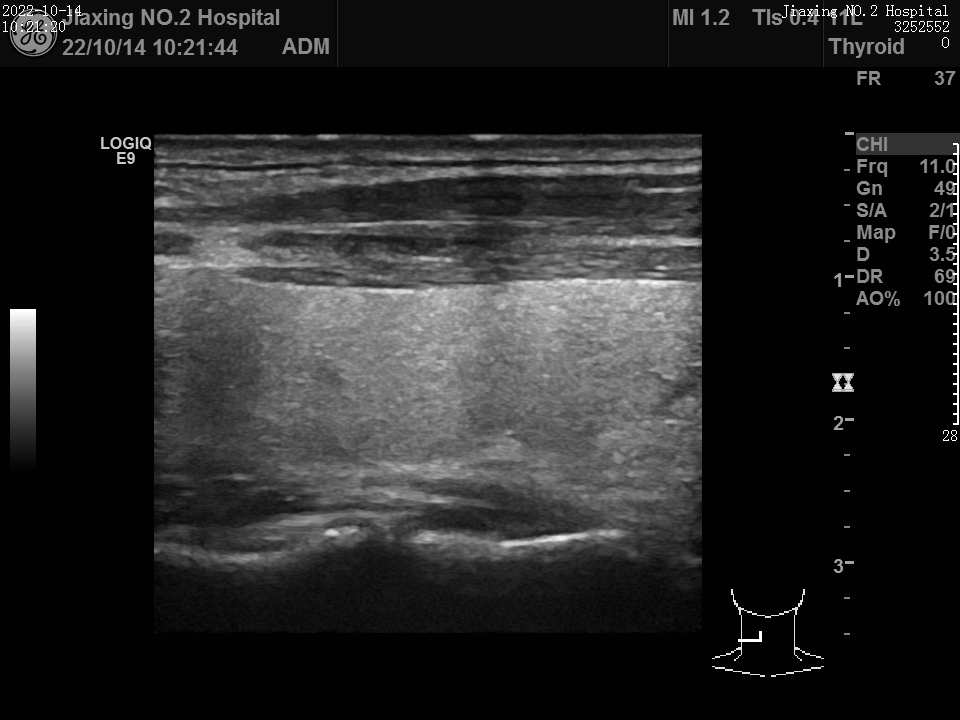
Thyroid ultrasound examination, with neck views.
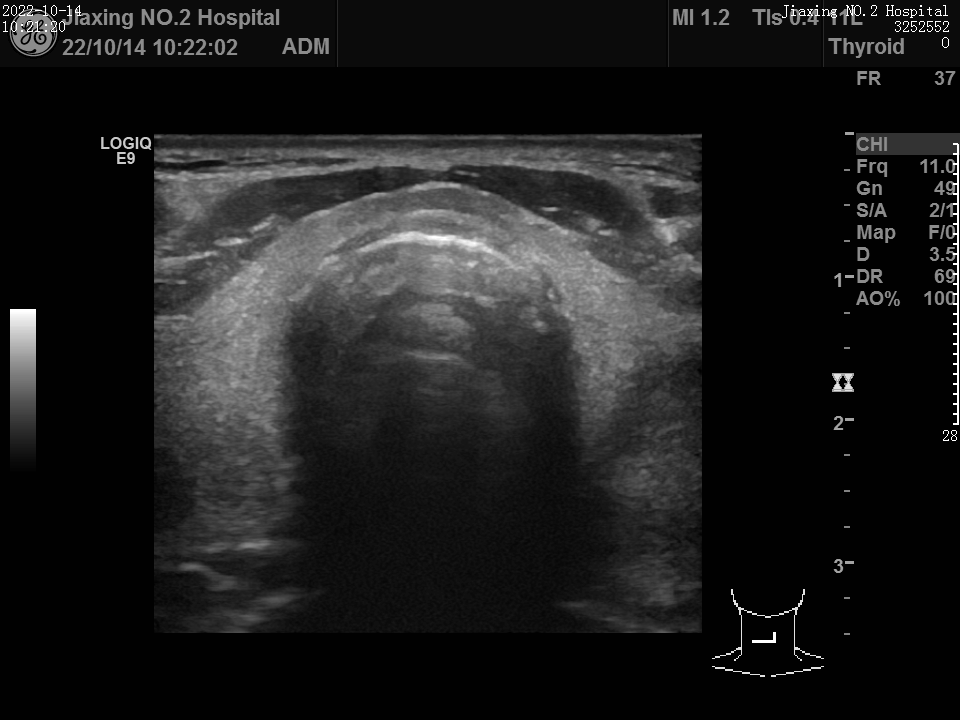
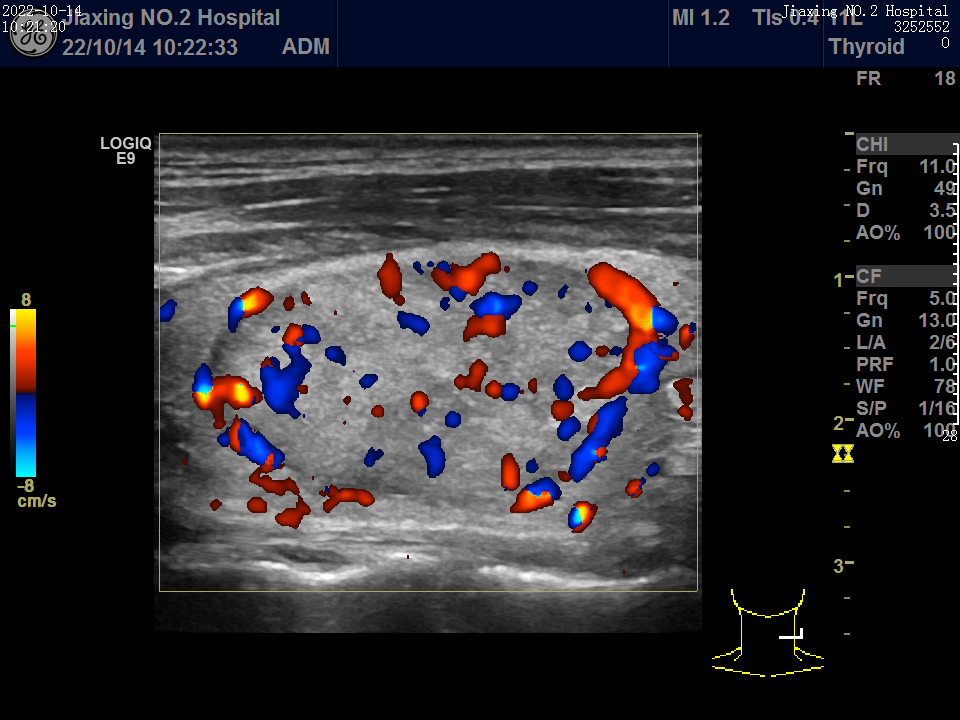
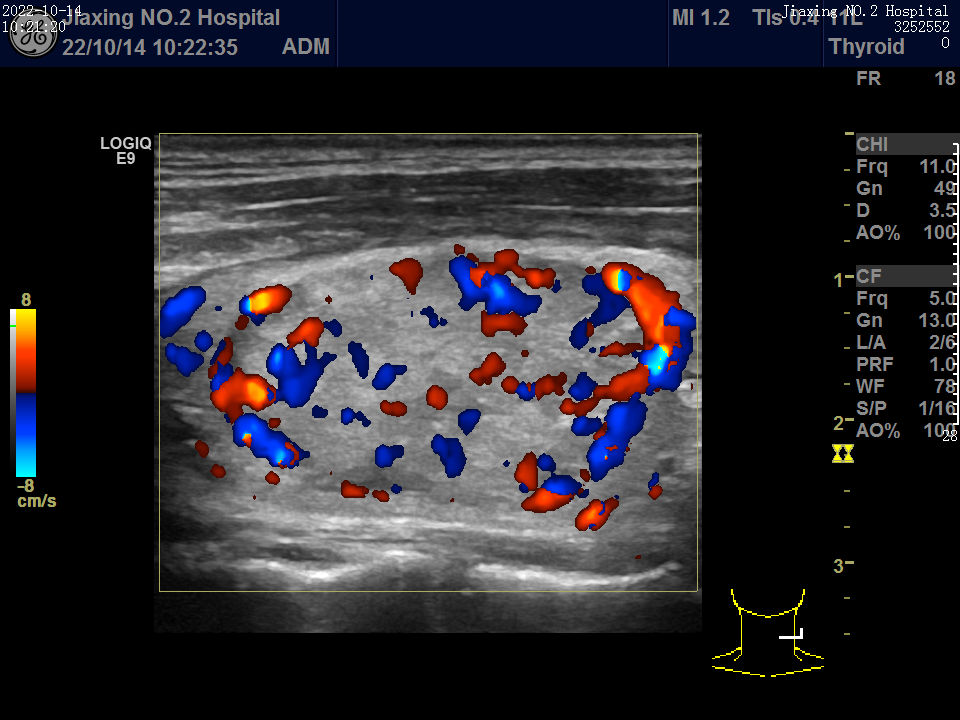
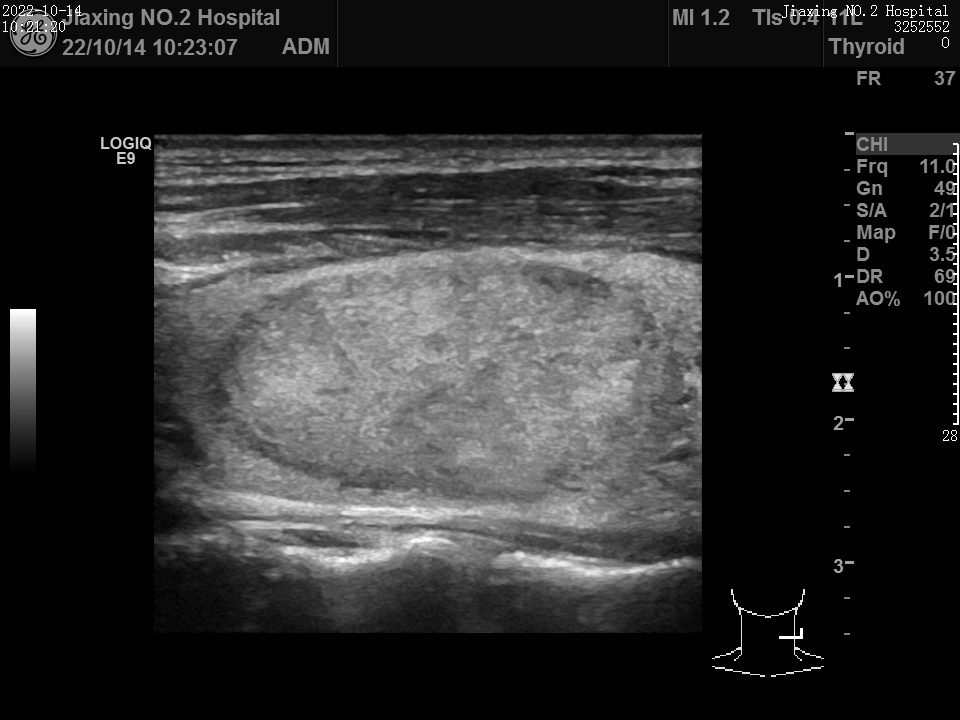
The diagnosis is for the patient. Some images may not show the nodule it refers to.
{"images": [{"image": 1, "mode": "B-mode", "plane": "longitudinal", "calipers": false}, {"image": 2, "mode": "B-mode", "plane": "transverse", "calipers": false}, {"image": 3, "mode": "colour Doppler", "plane": "longitudinal", "calipers": false}, {"image": 4, "mode": "colour Doppler", "plane": "longitudinal", "calipers": false}, {"image": 5, "mode": "B-mode", "plane": null, "calipers": false}], "surgical_pathology": "benign"}